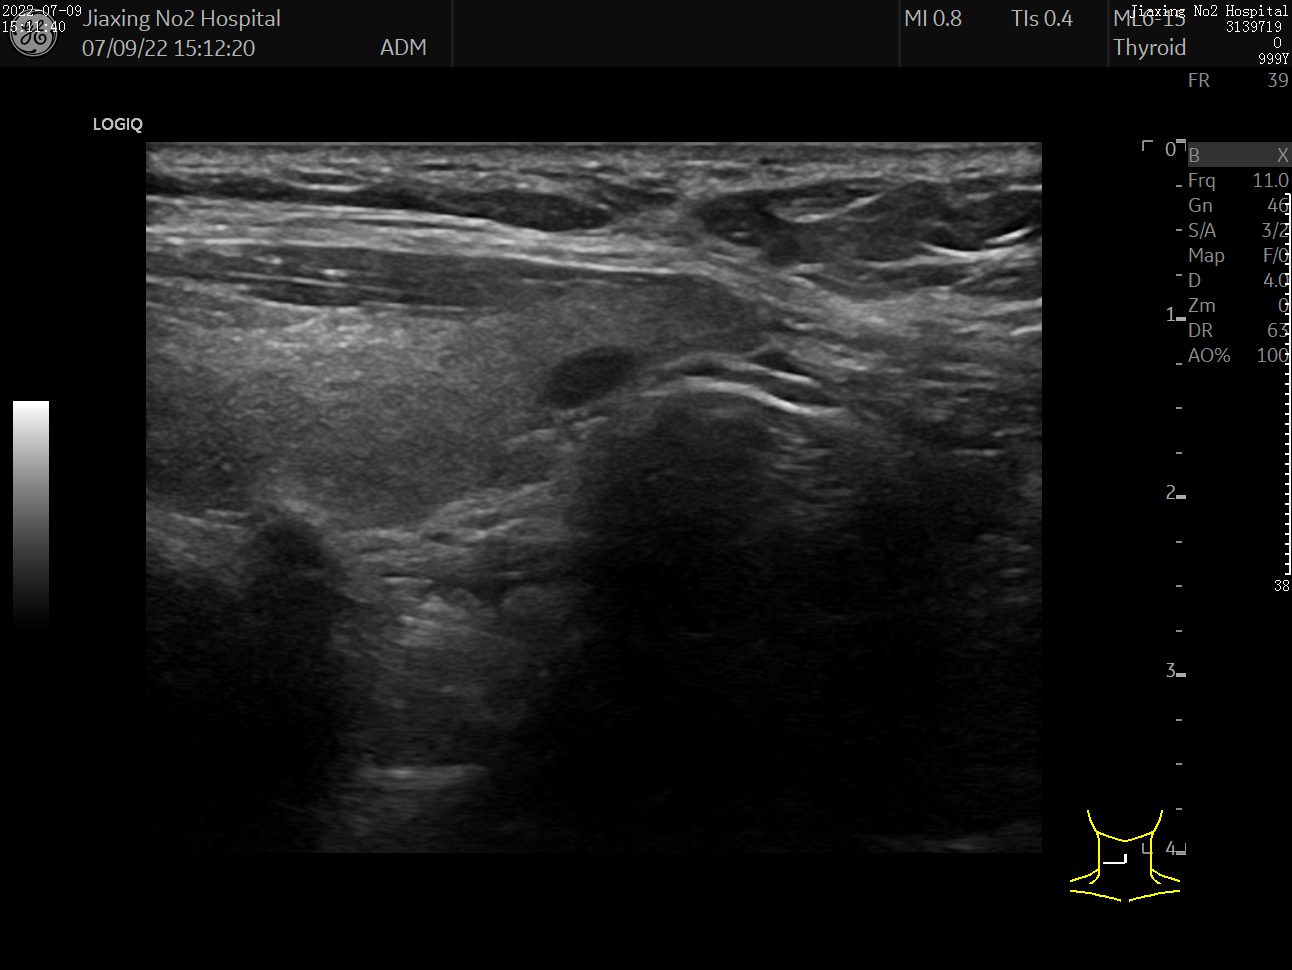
Thyroid and neck sonography.
Image 1: B-mode, transverse.
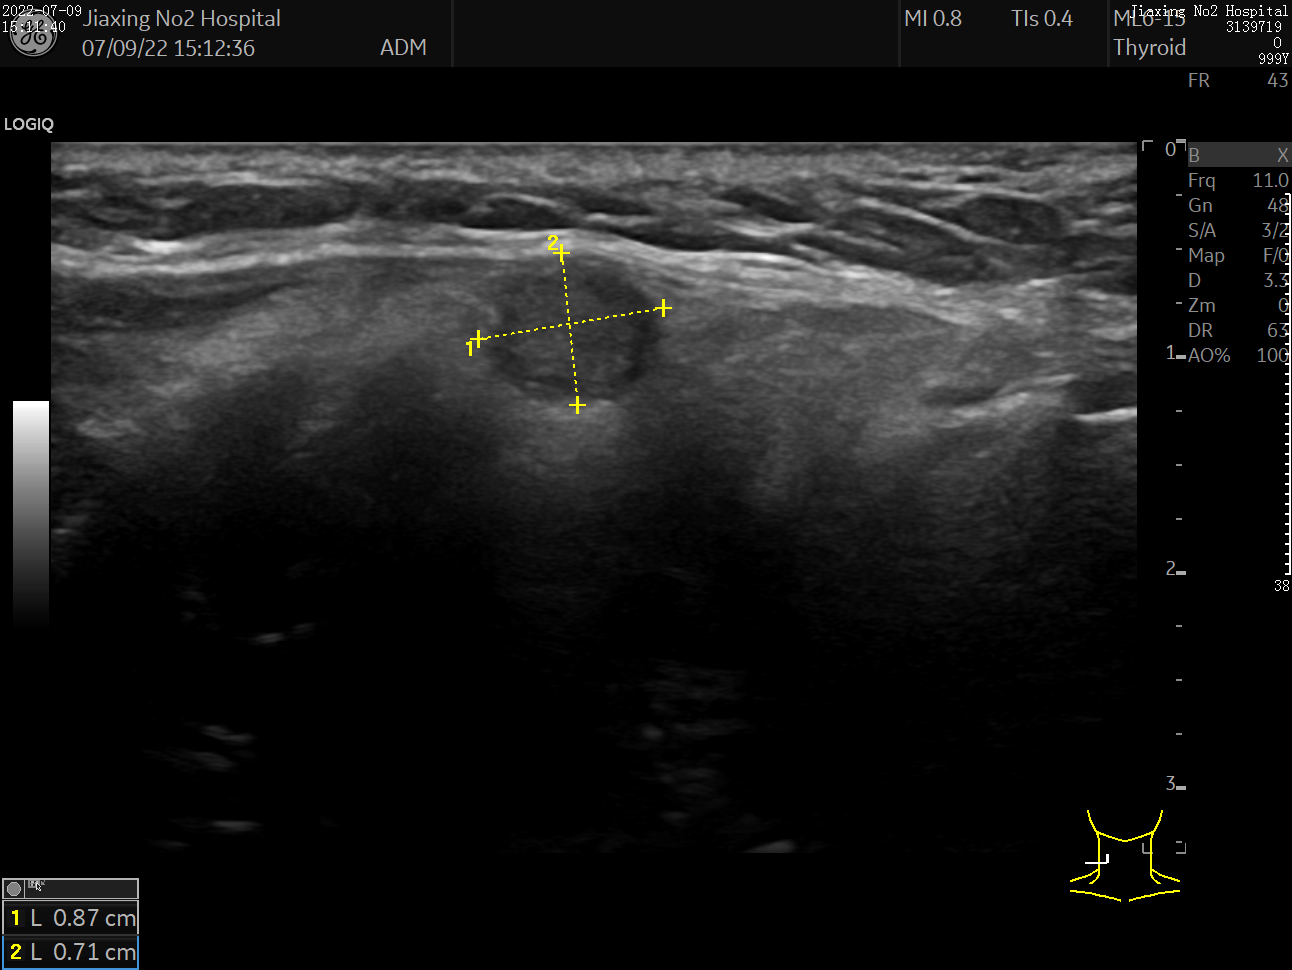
Image 2: B-mode, with calipers.
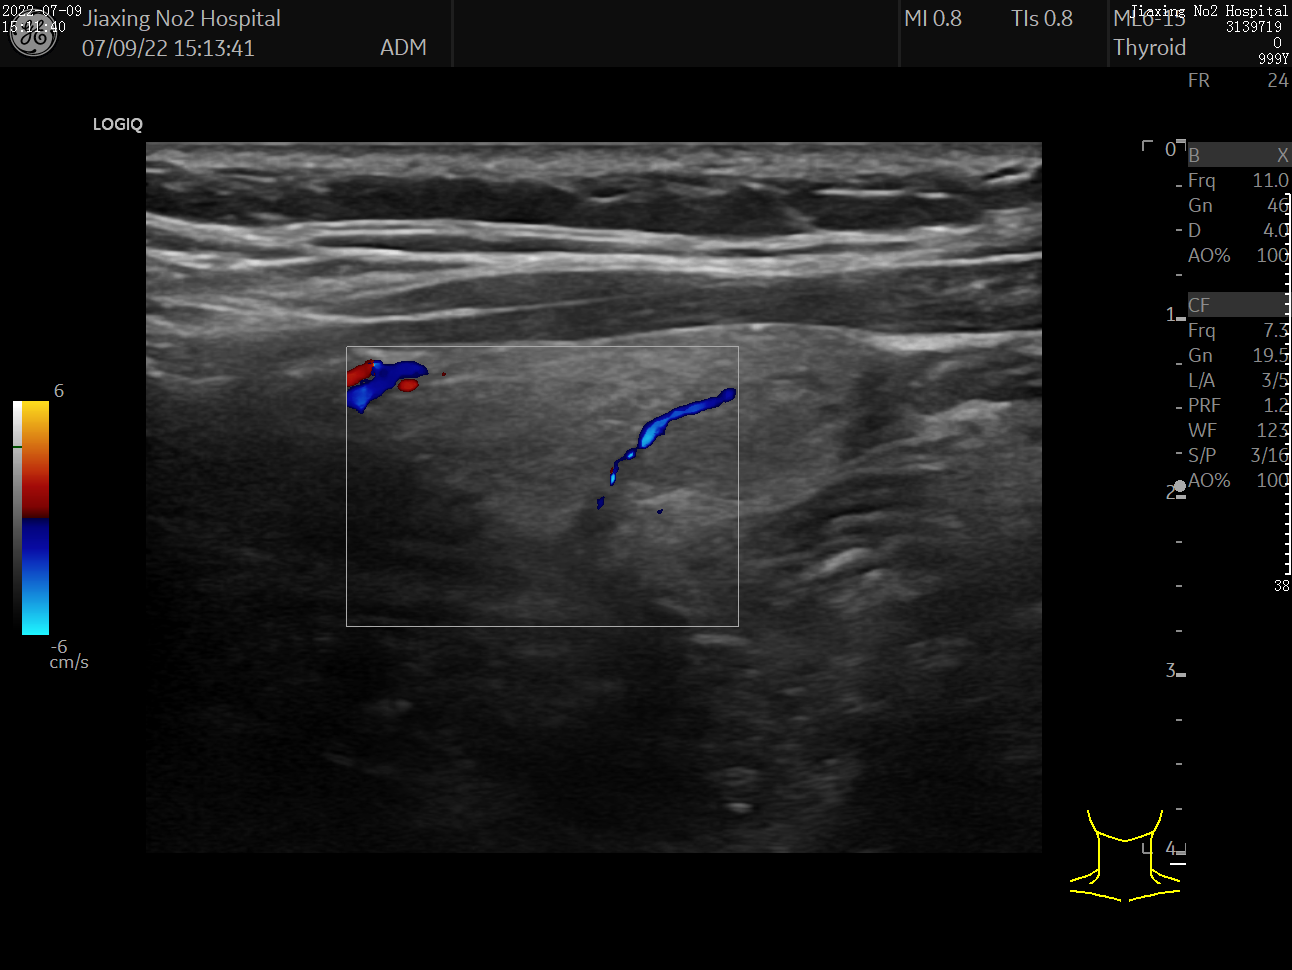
Image 3: Colour Doppler, longitudinal.
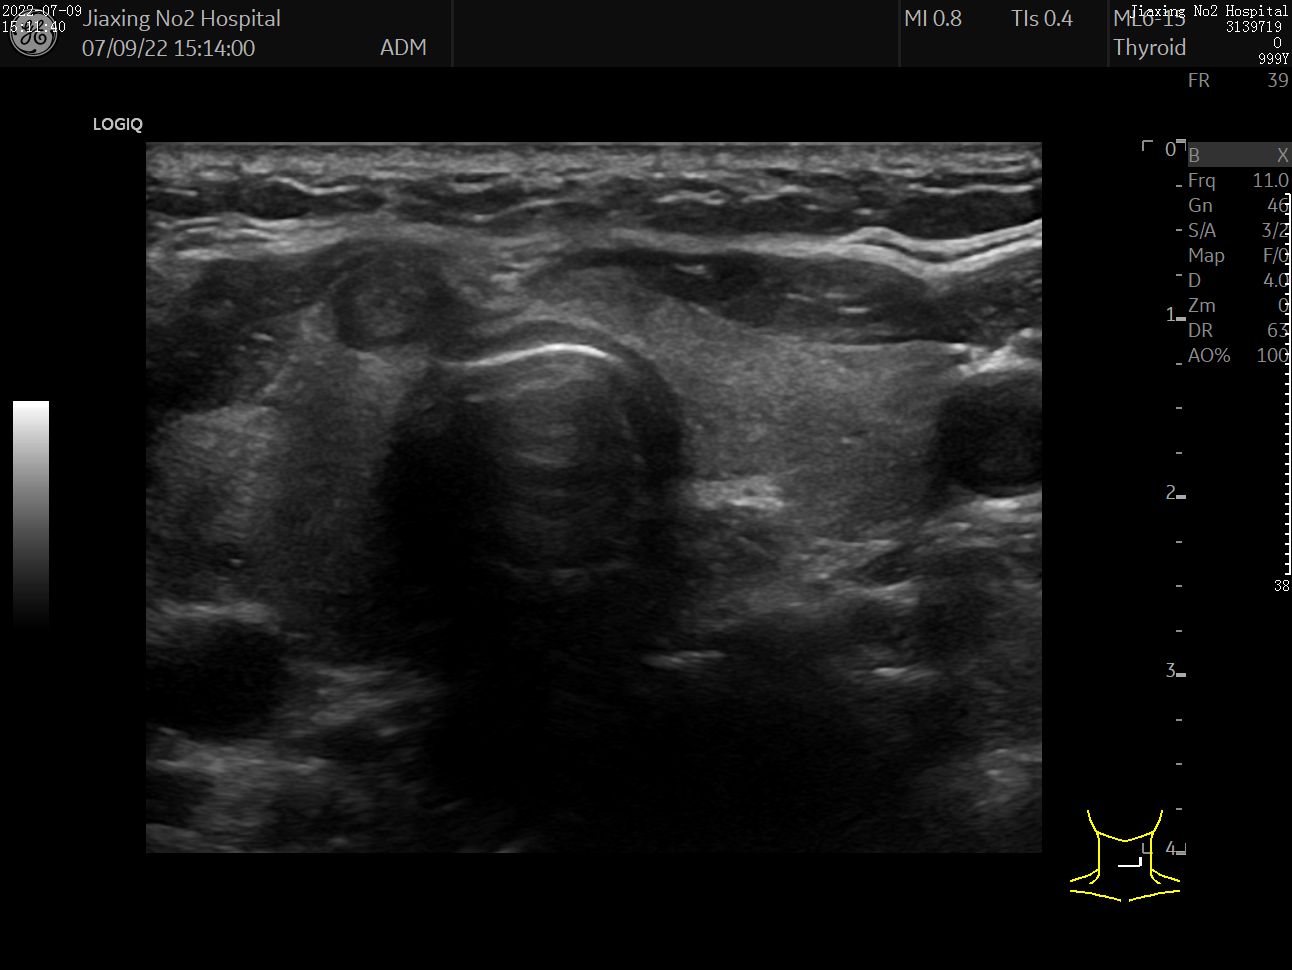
Image 4: B-mode, transverse.
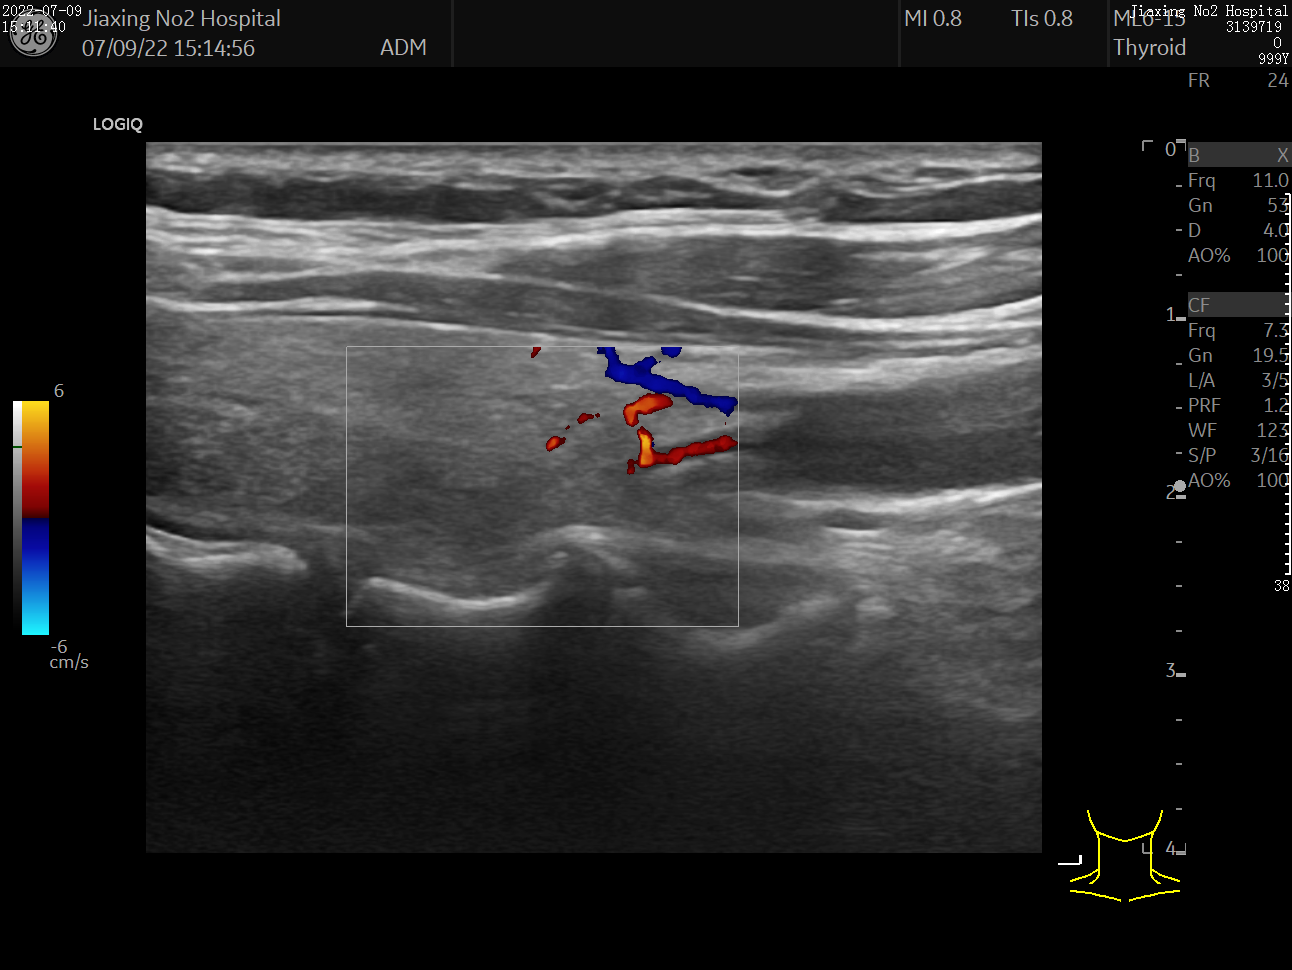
Image 5: Colour Doppler, longitudinal.
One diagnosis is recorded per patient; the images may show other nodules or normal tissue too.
Postoperative pathology: malignant.